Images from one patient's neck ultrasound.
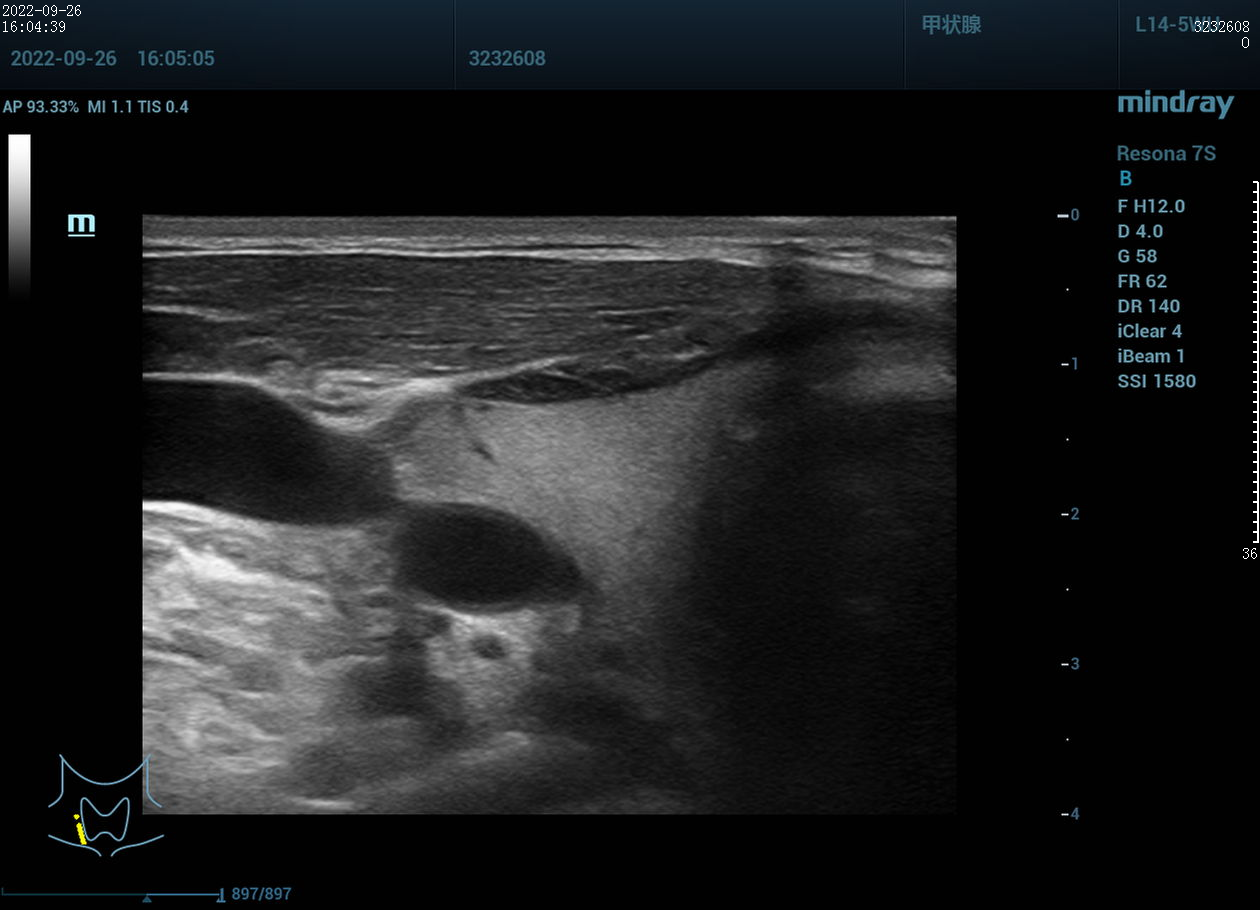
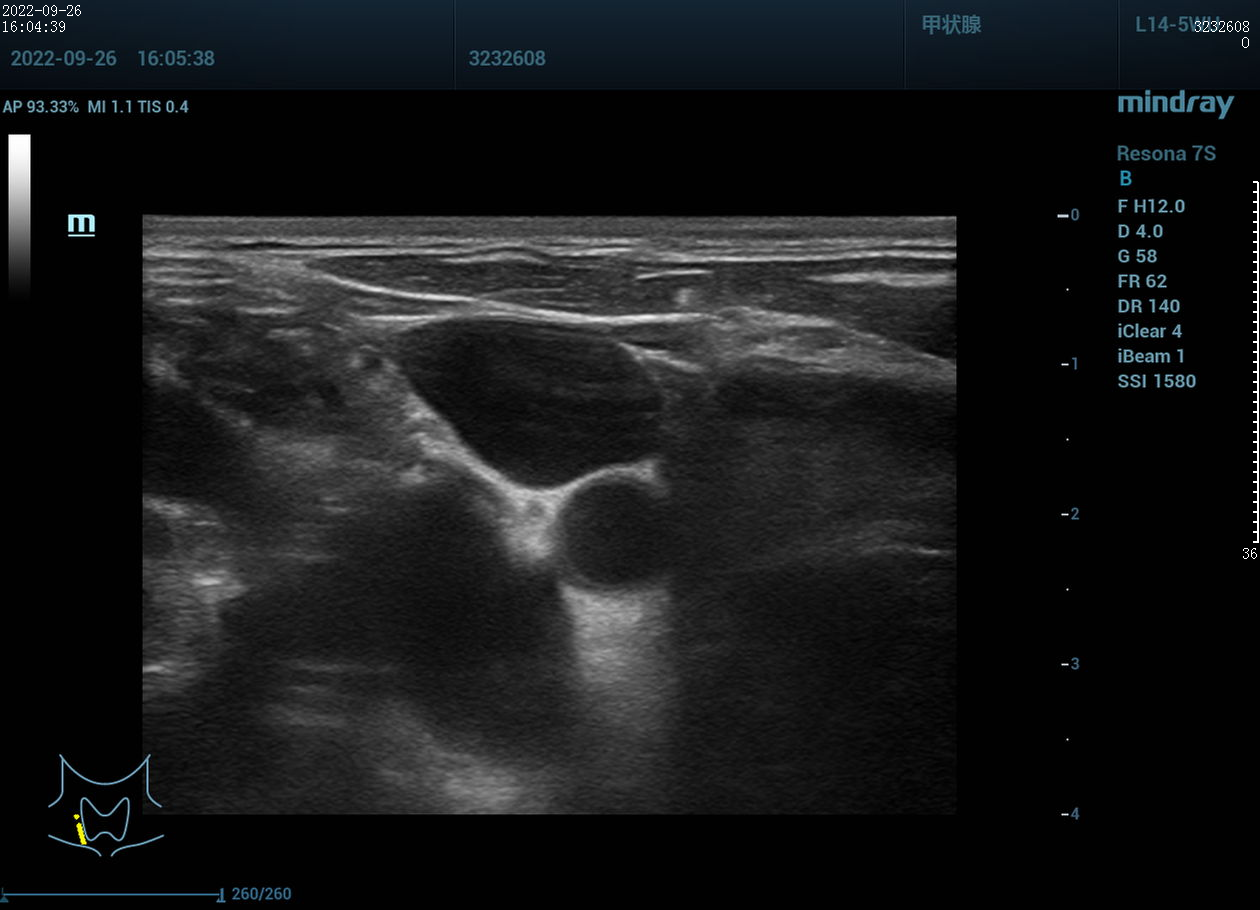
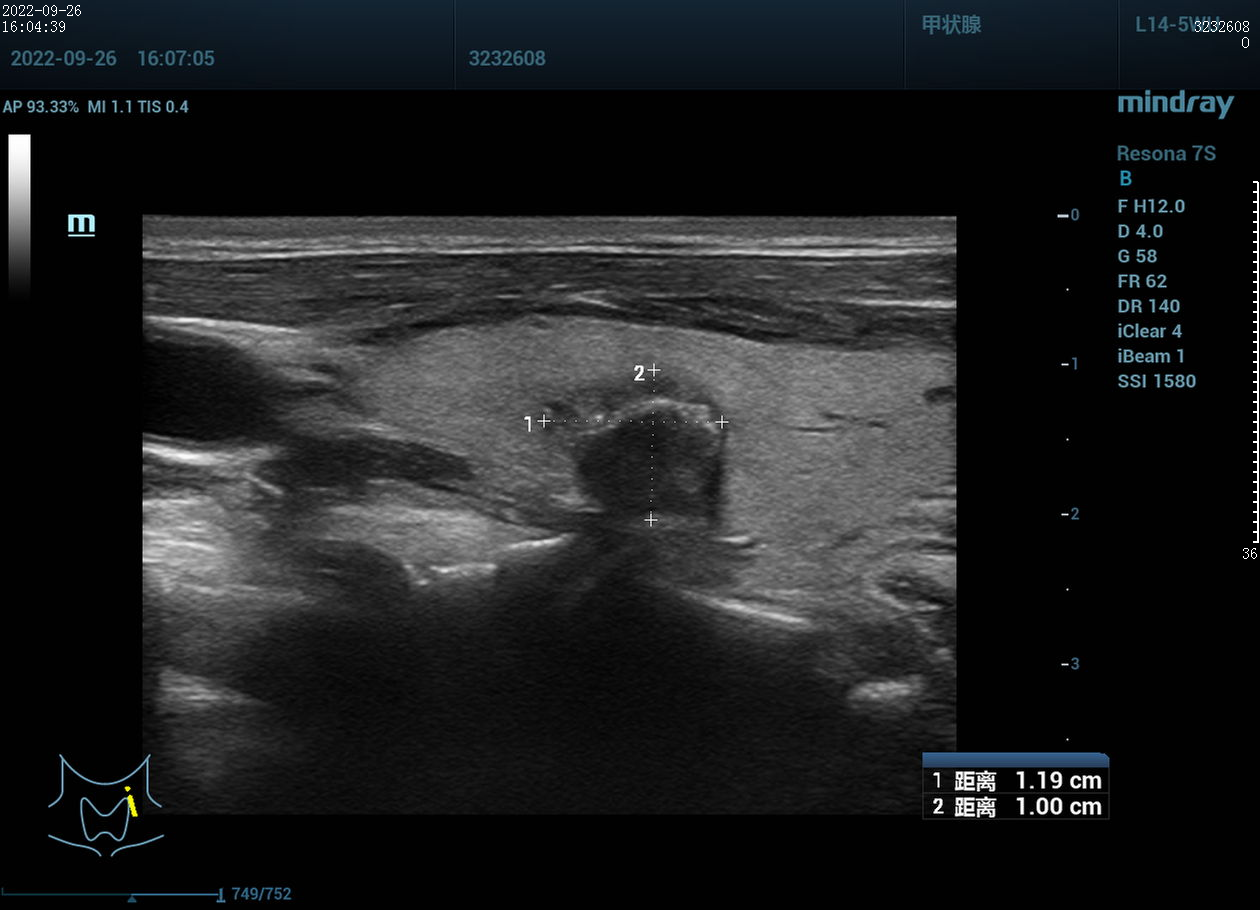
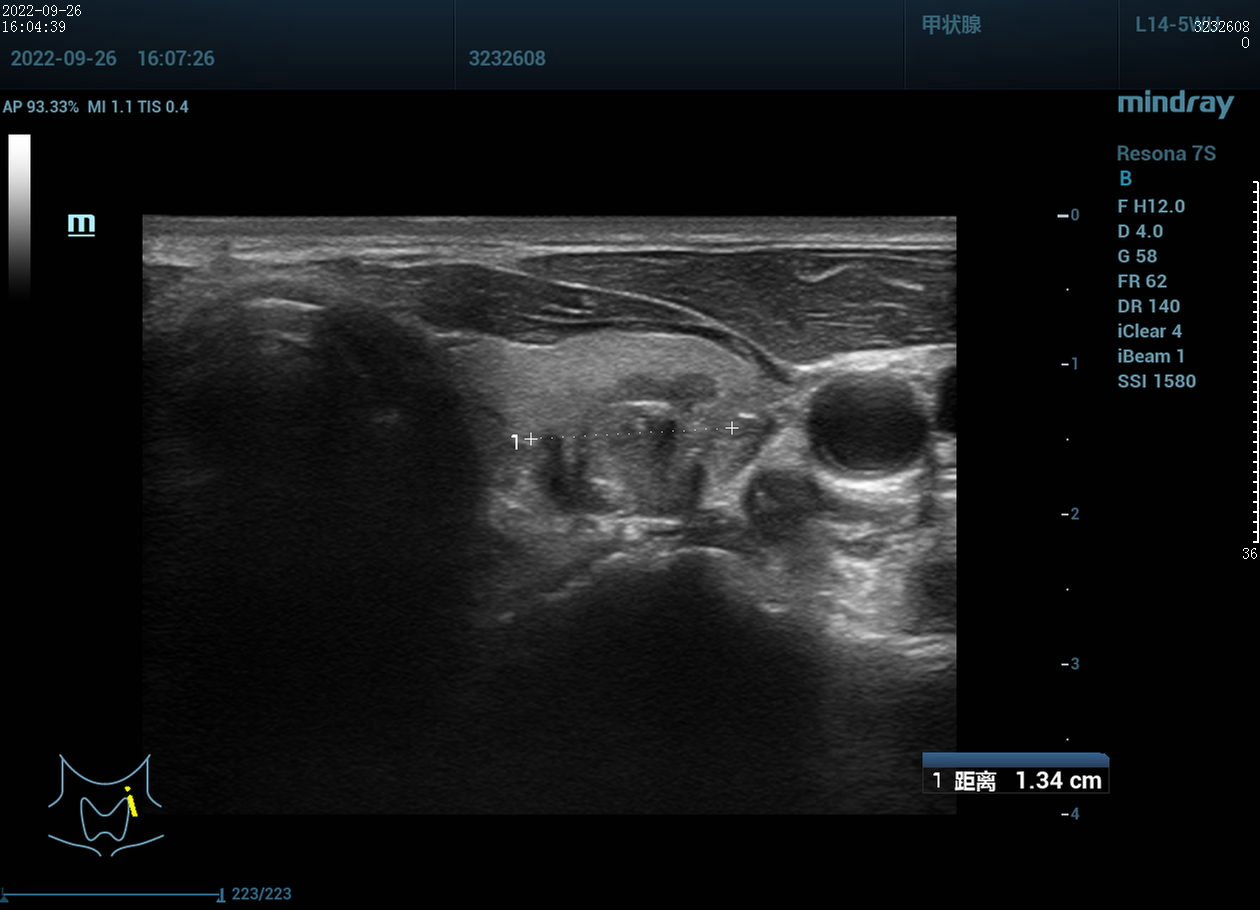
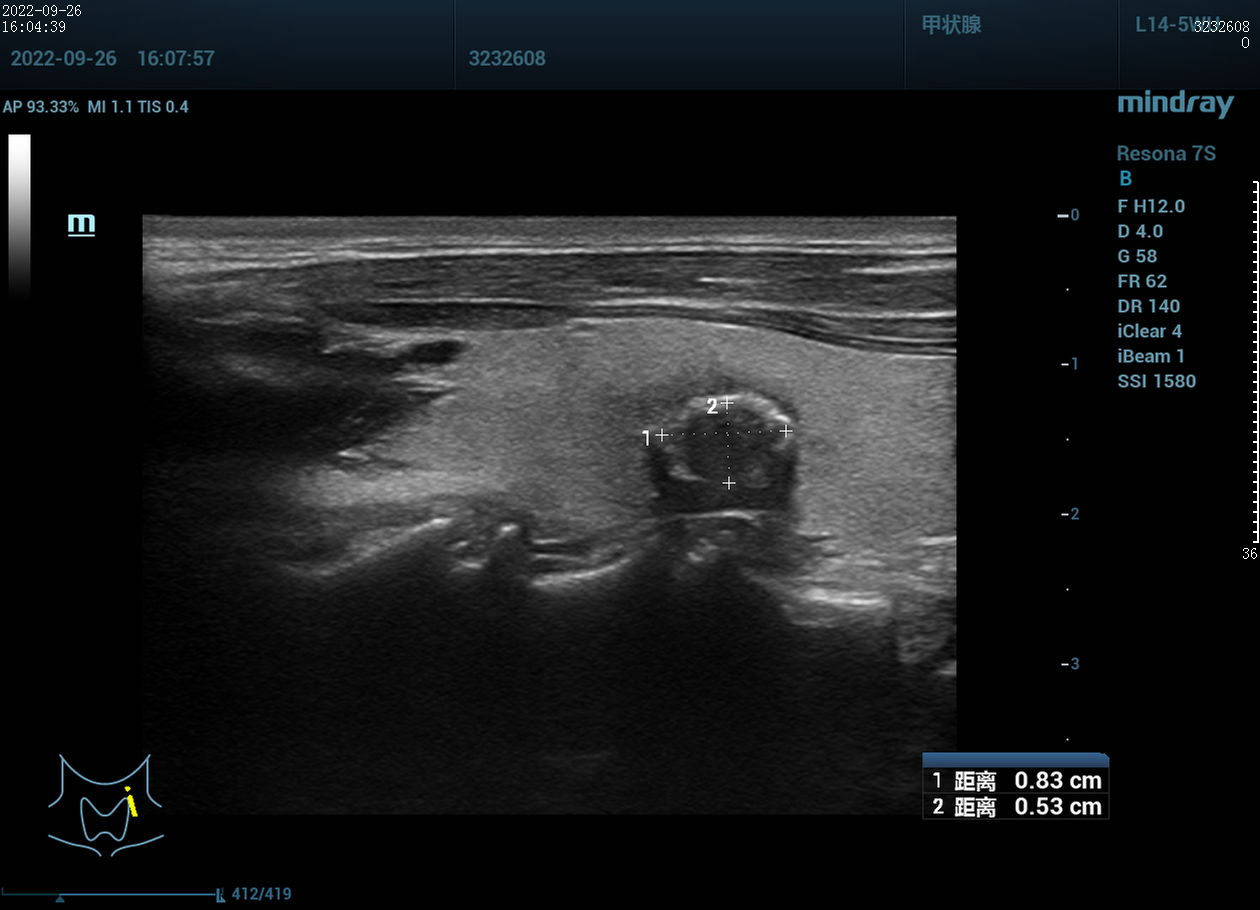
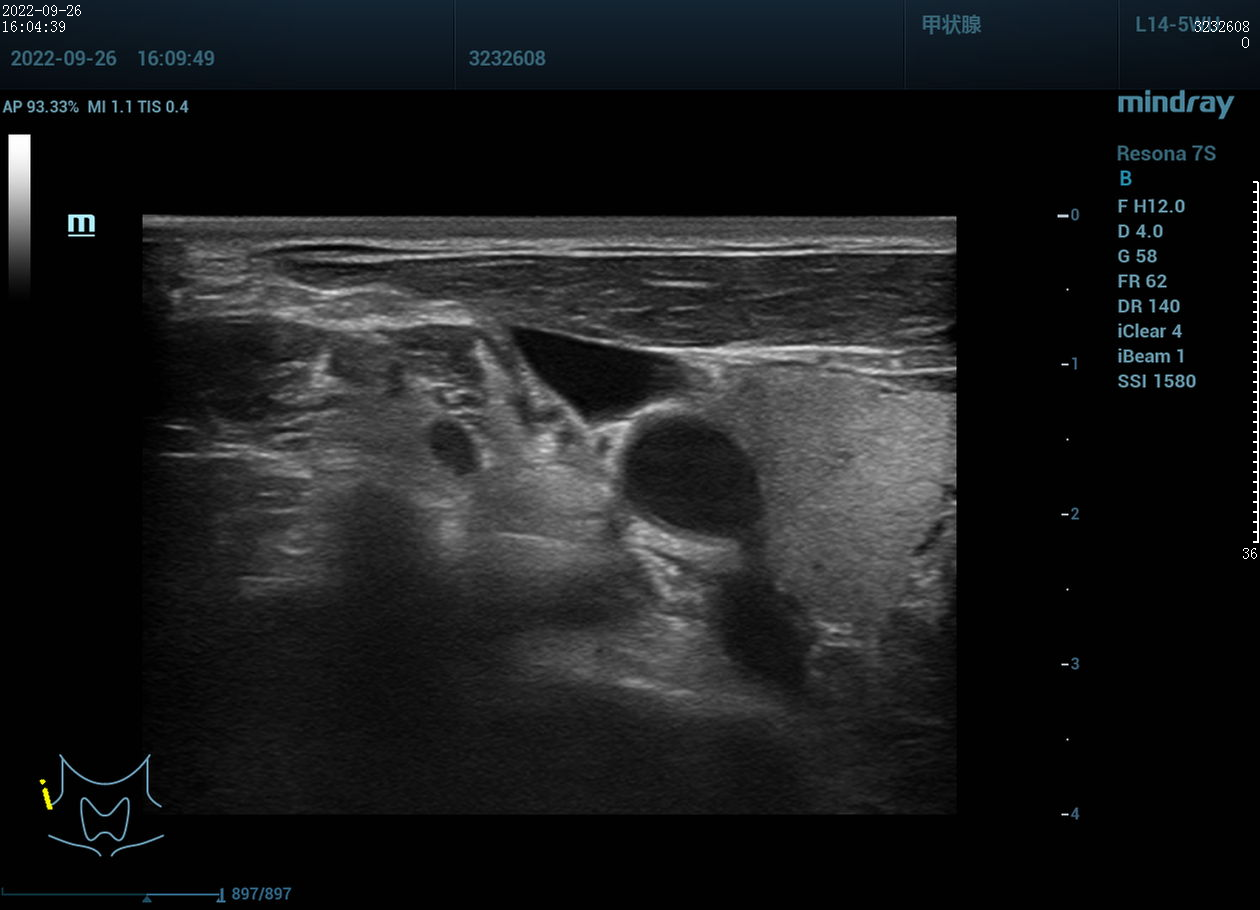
B-mode: all images. Transverse: image 6. Longitudinal: images 3 and 5. Calipers on images 3, 4 and 5.
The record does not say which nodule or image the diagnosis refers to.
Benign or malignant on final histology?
The patient had thyroid surgery, and histology showed a malignant tumour.